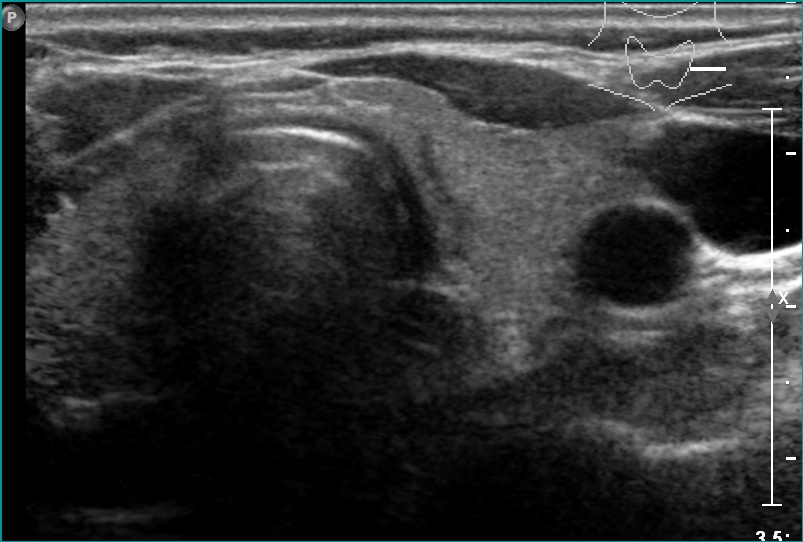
Thyroid and neck sonography.
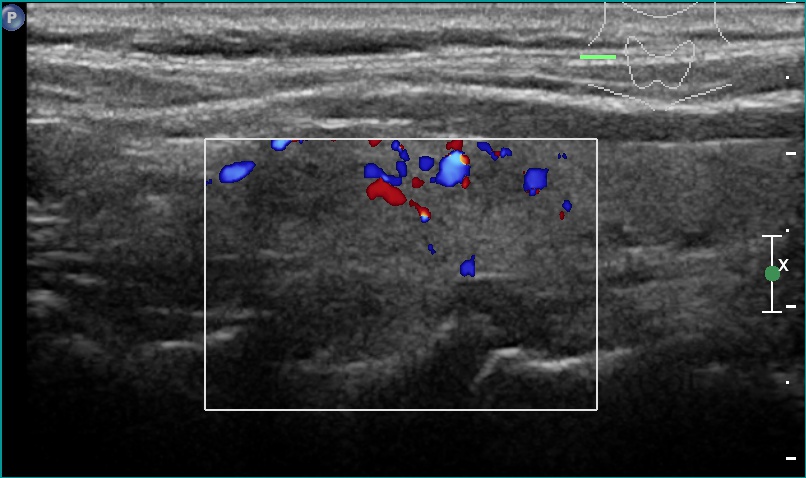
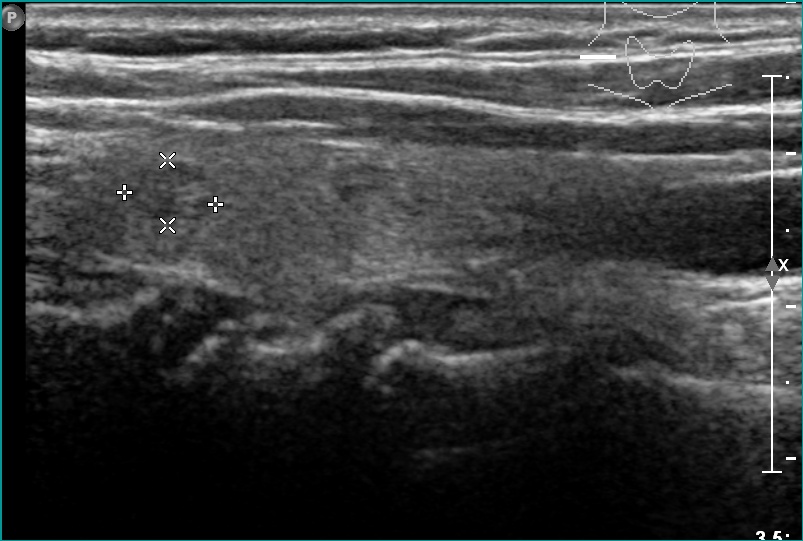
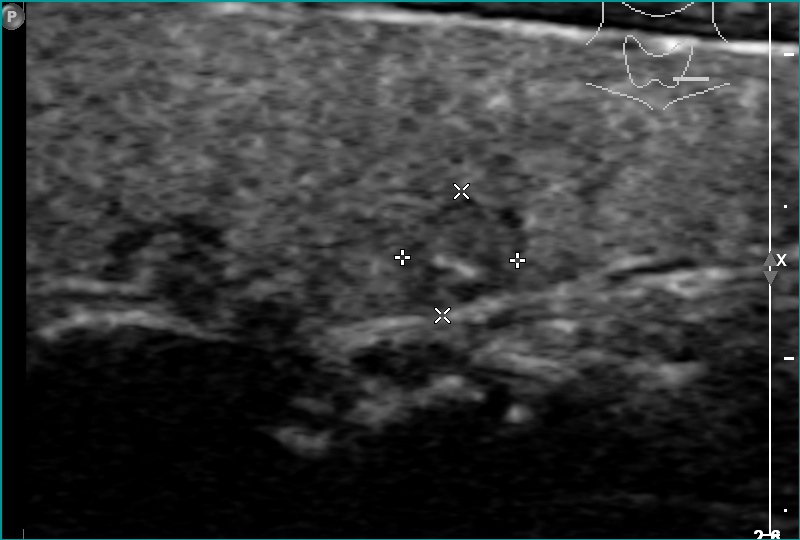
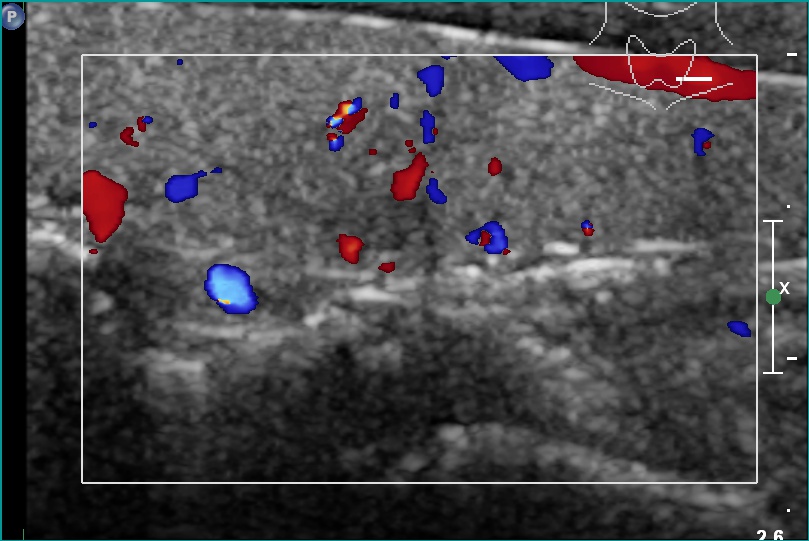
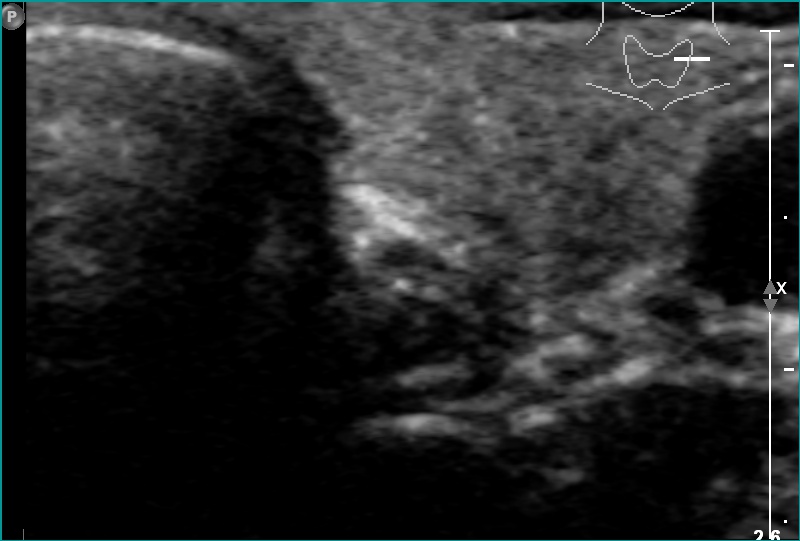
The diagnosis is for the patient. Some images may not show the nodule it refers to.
{"images": [{"image": 1, "mode": "B-mode", "plane": "transverse", "calipers": false}, {"image": 2, "mode": "colour Doppler", "plane": null, "calipers": false}, {"image": 3, "mode": "B-mode", "plane": "longitudinal", "calipers": true}, {"image": 4, "mode": "B-mode", "plane": null, "calipers": true}, {"image": 5, "mode": "colour Doppler", "plane": null, "calipers": false}, {"image": 6, "mode": "B-mode", "plane": "transverse", "calipers": false}], "surgical_pathology": "benign"}